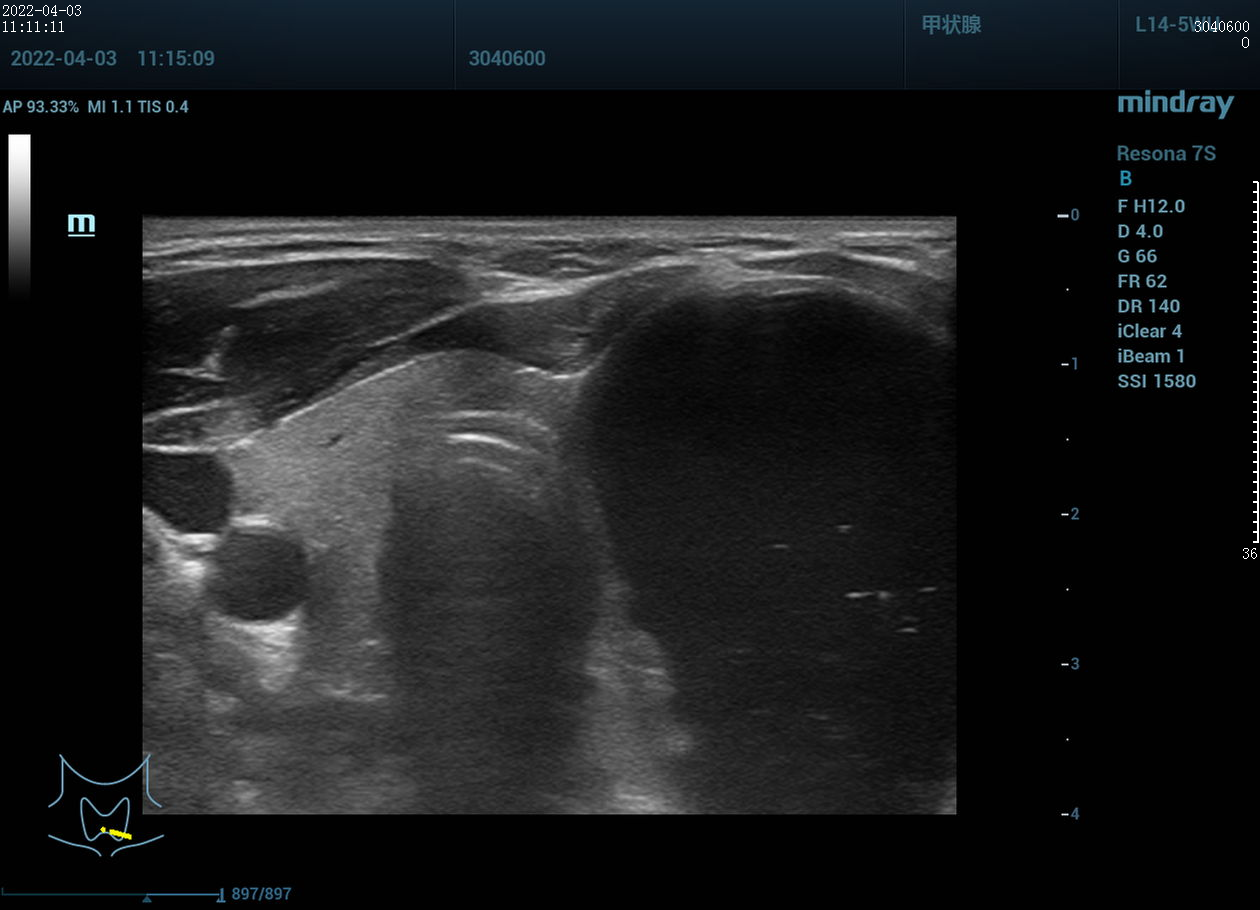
Thyroid and neck sonography.
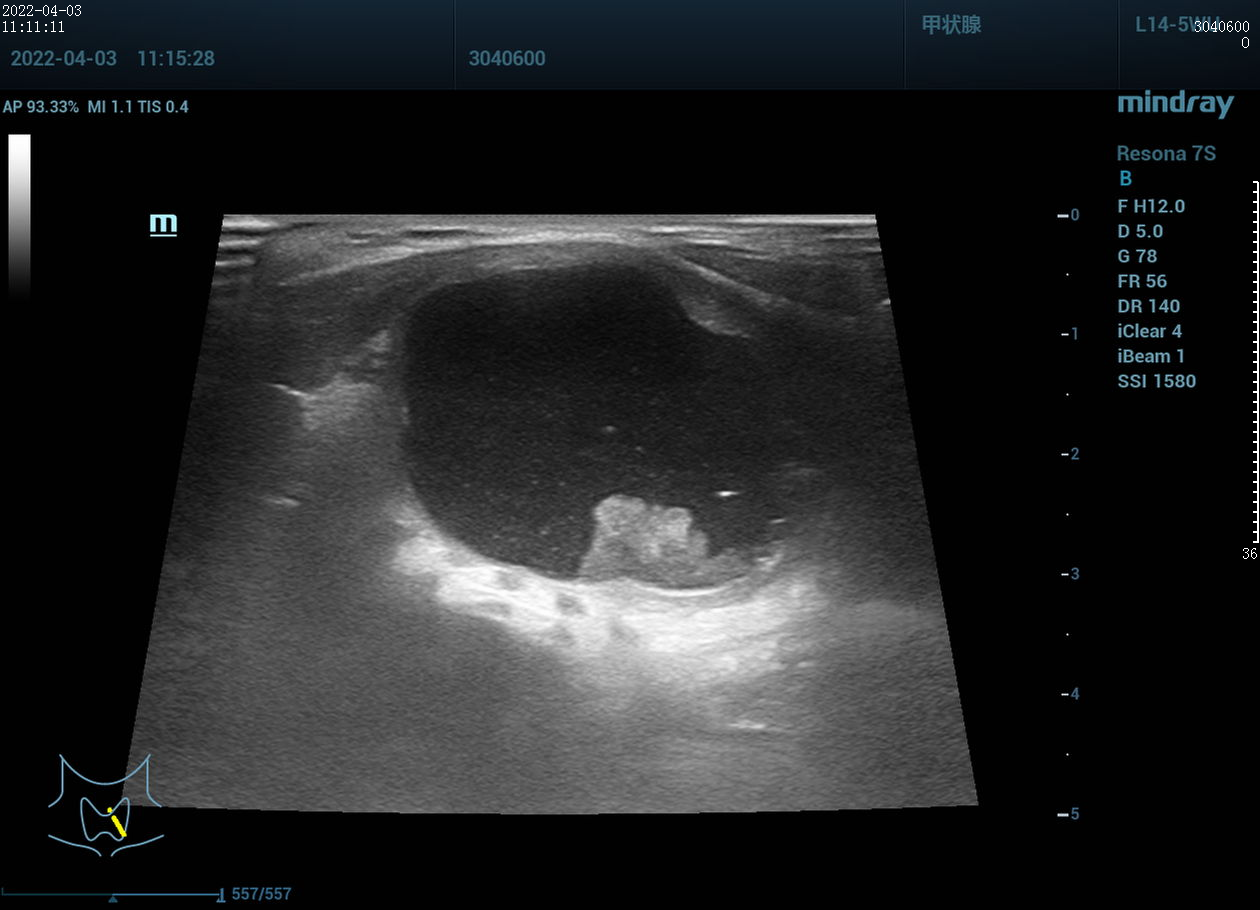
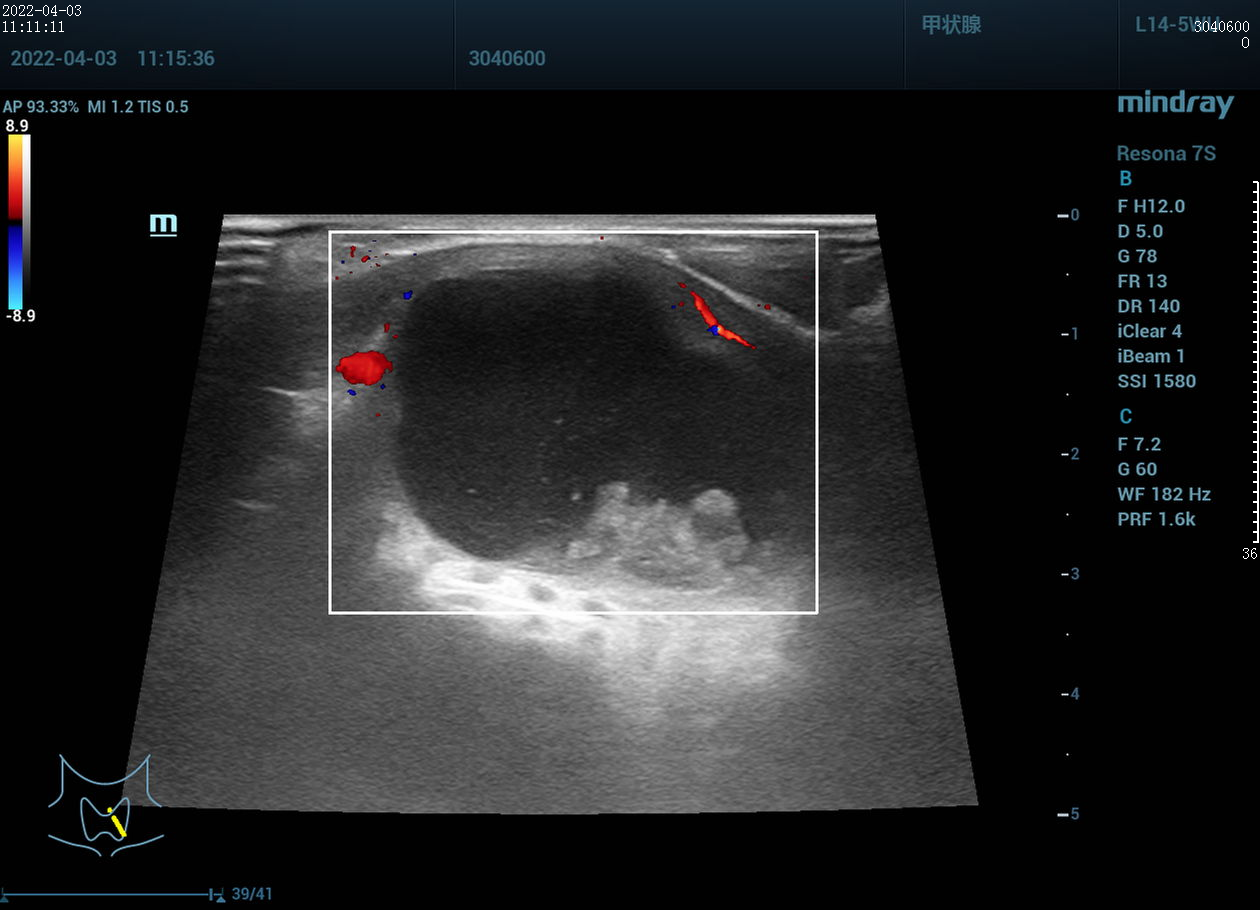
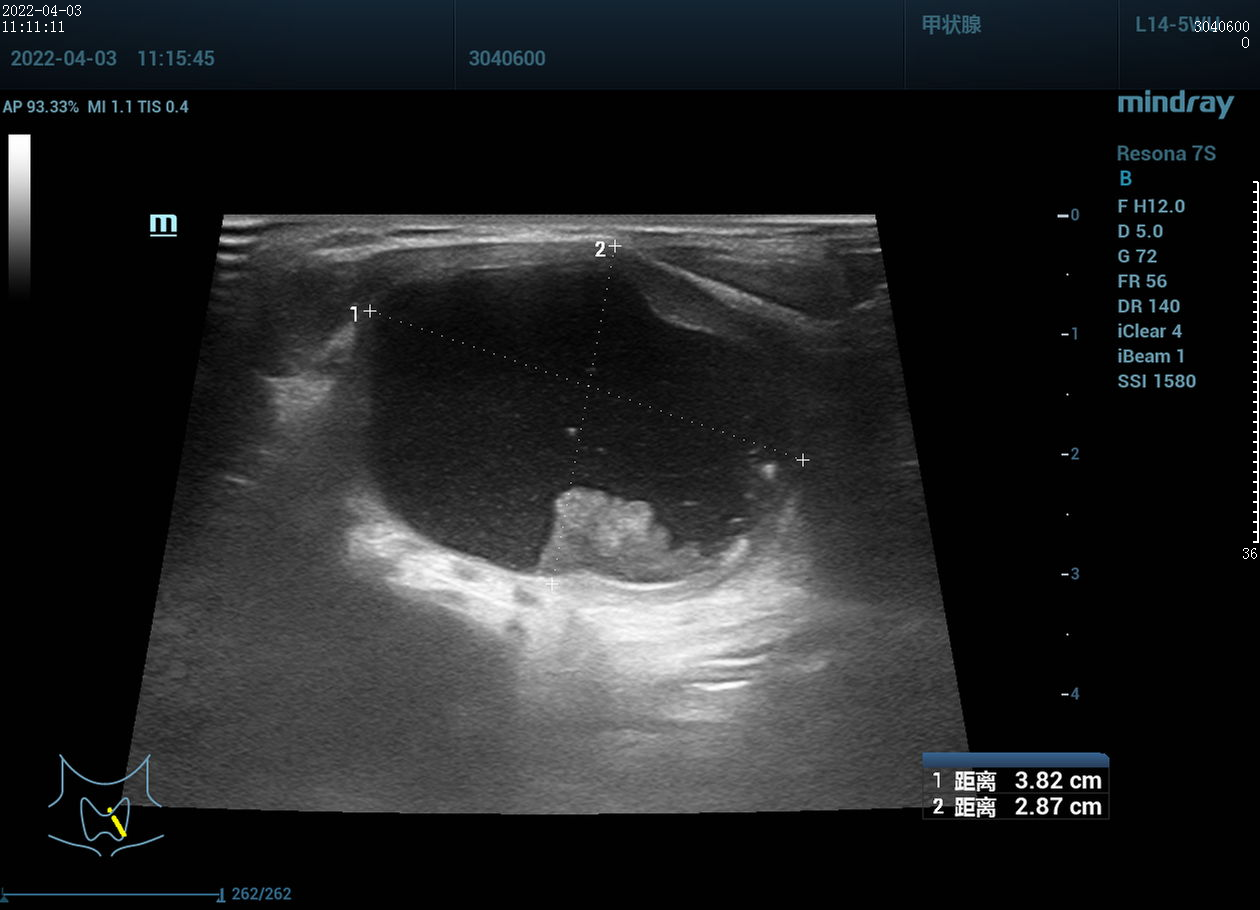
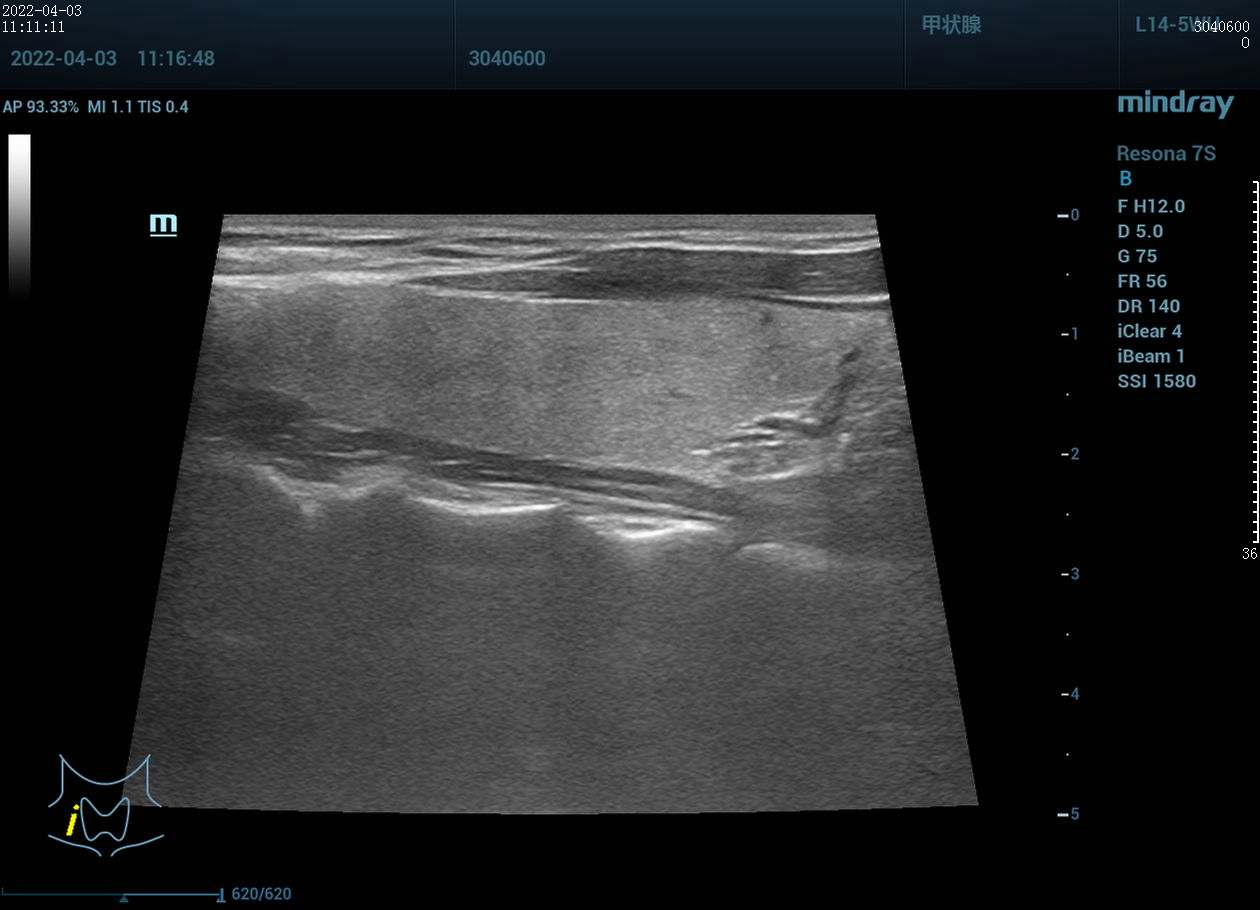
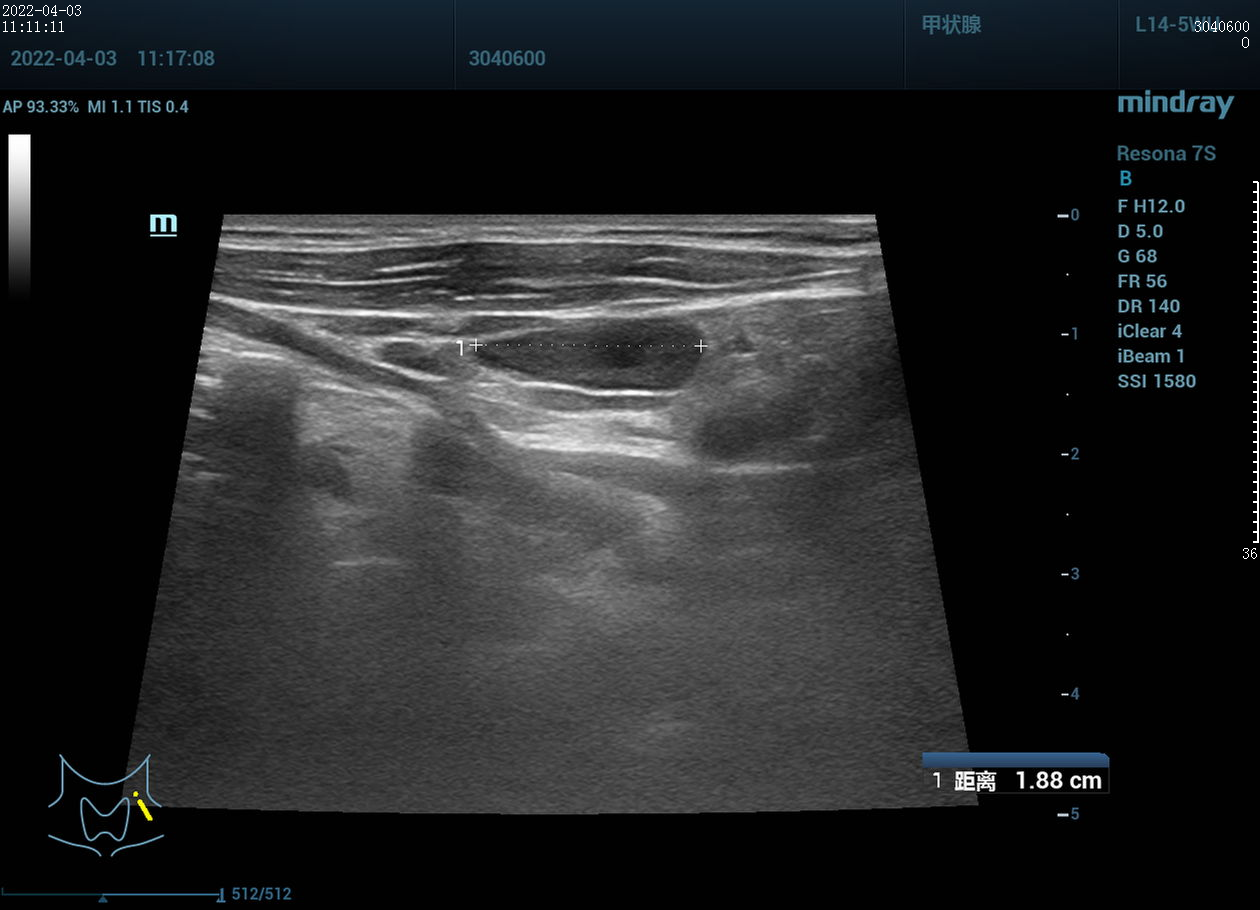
Grey-scale: images 1, 2, 4, 5 and 6. Colour flow Doppler: image 3. Transverse: image 1. Longitudinal: image 5. Calipers on images 4 and 6.
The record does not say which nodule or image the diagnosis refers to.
Histology (surgical specimen): benign.